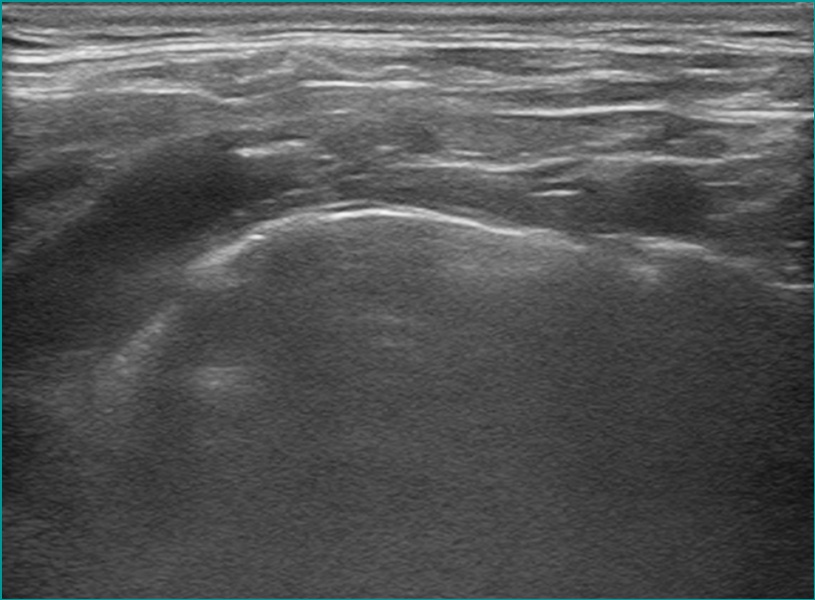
Thyroid and neck sonography.
Image 1: B-mode.
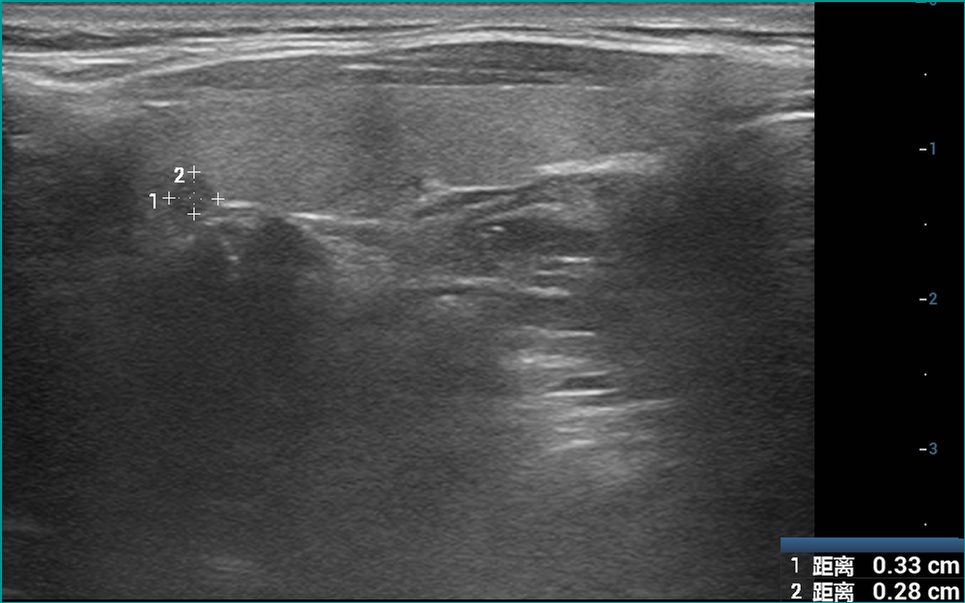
Image 2: B-mode, calipers placed.
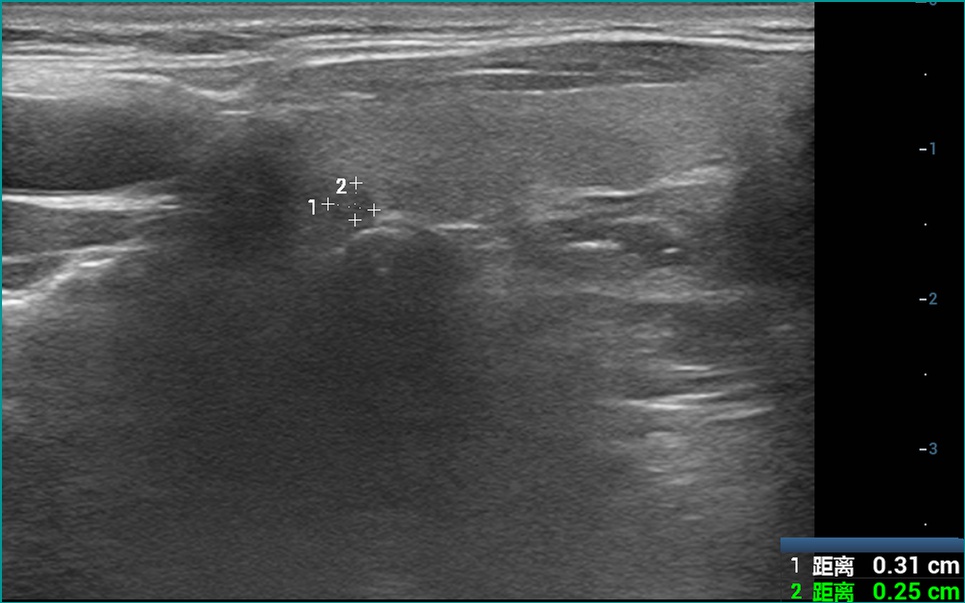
Image 3: B-mode, calipers placed.
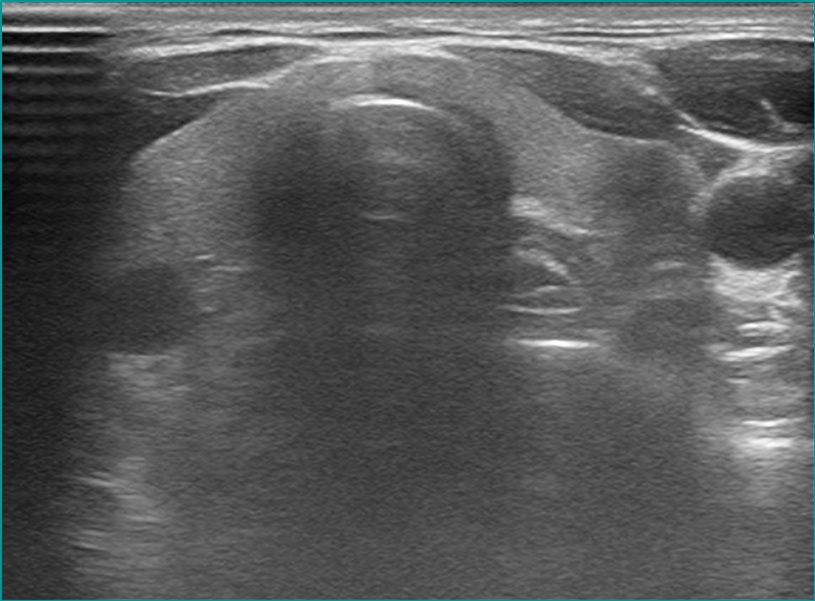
Image 4: B-mode, transverse.
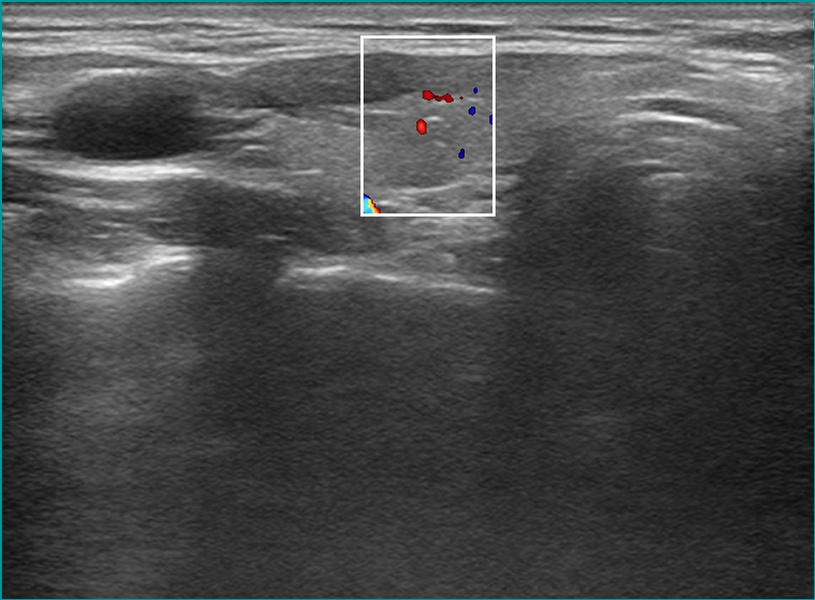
Image 5: Doppler.
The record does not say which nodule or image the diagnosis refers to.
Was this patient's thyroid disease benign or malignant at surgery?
Malignant.